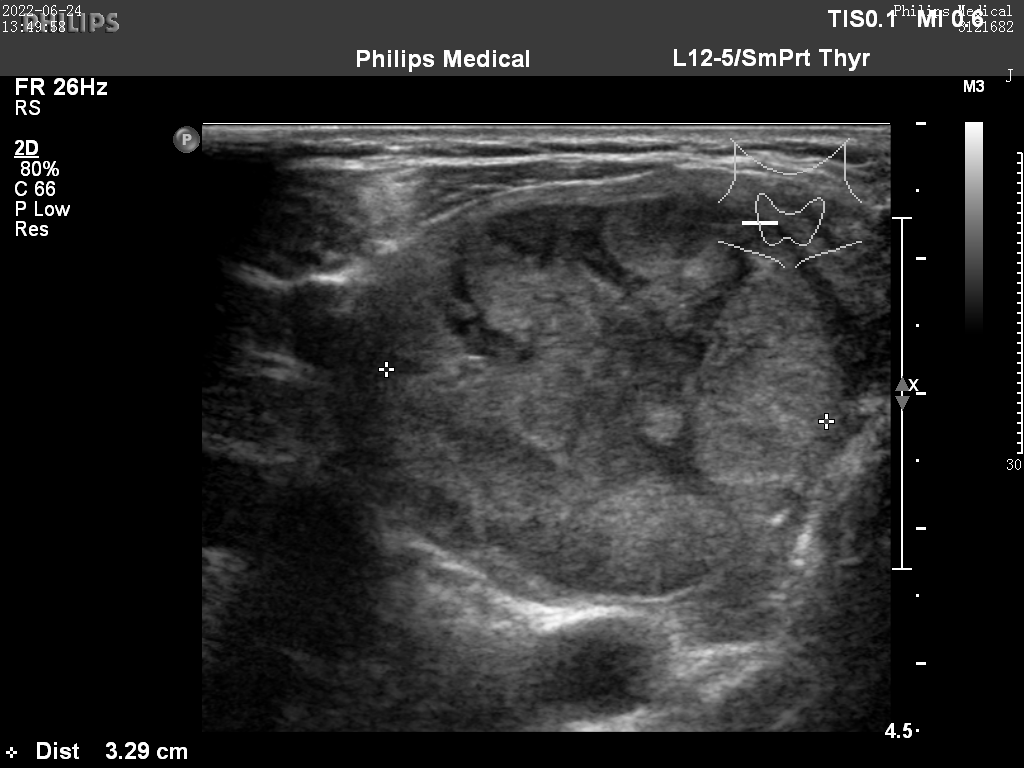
Neck ultrasound for thyroid disease.
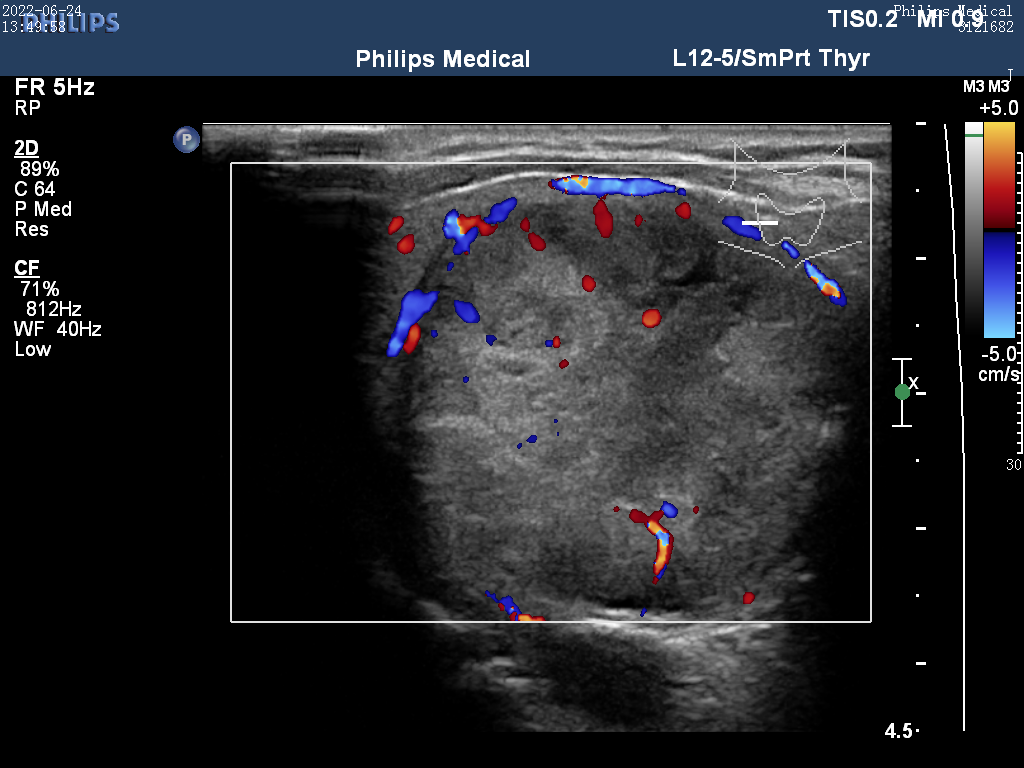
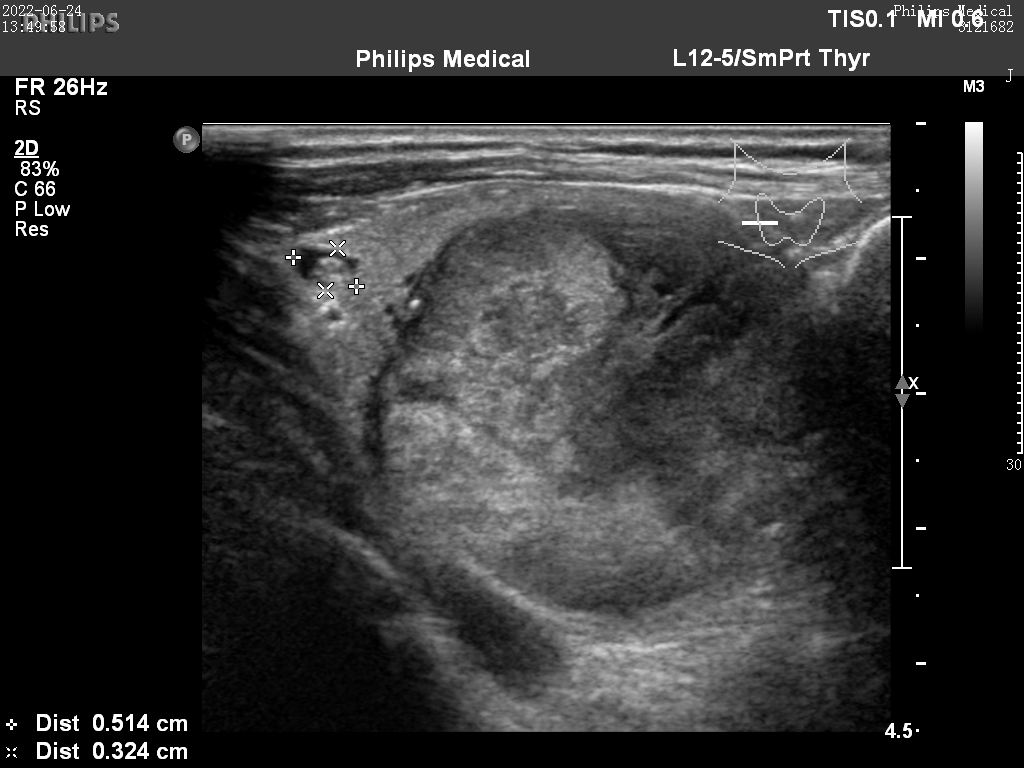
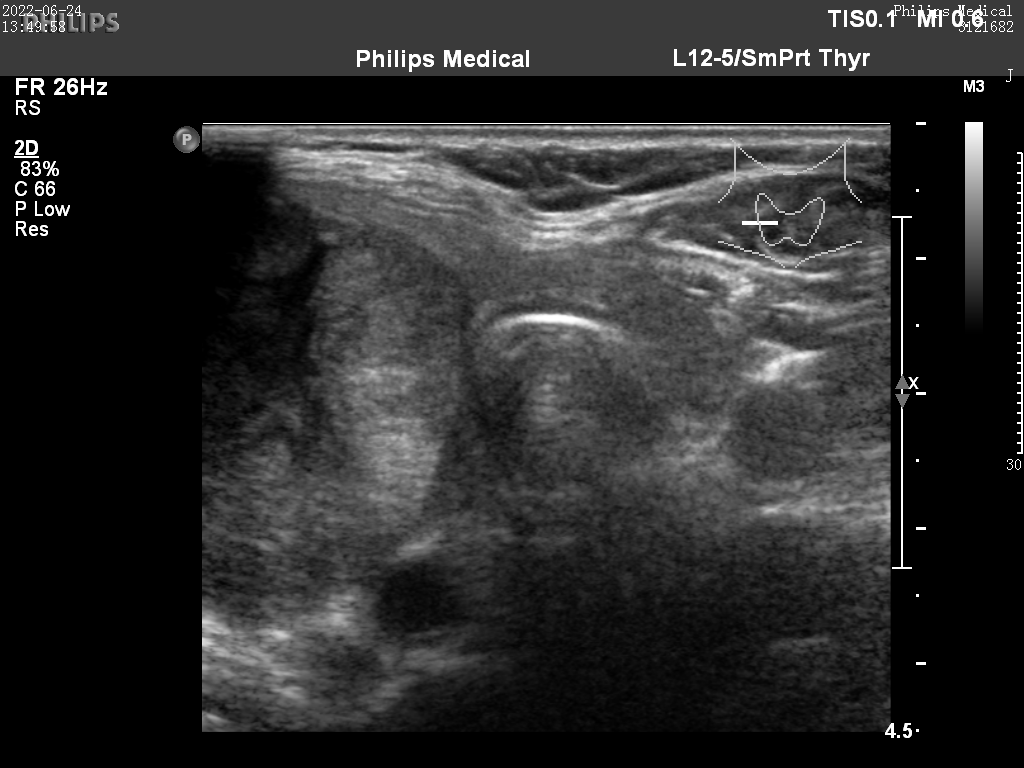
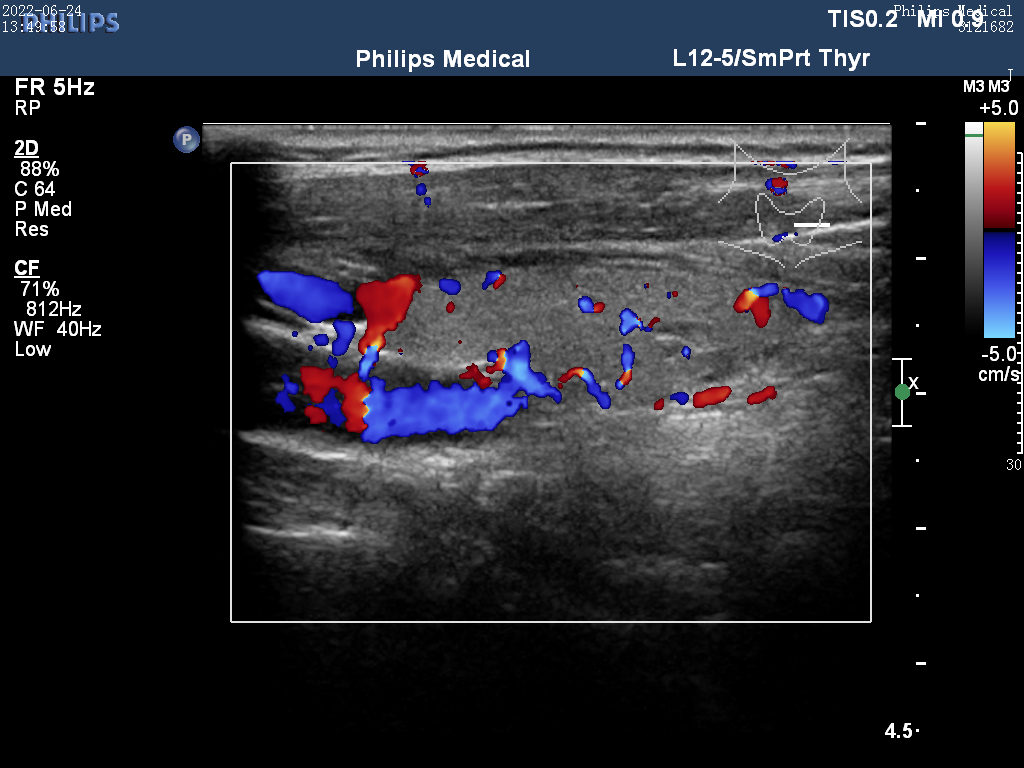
B-mode: images 1, 3 and 4. Colour flow Doppler: images 2 and 5. Transverse: images 1, 2, 3 and 4. Calipers are placed on images 1 and 3.
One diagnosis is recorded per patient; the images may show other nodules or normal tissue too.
Final histological diagnosis after thyroidectomy: malignant.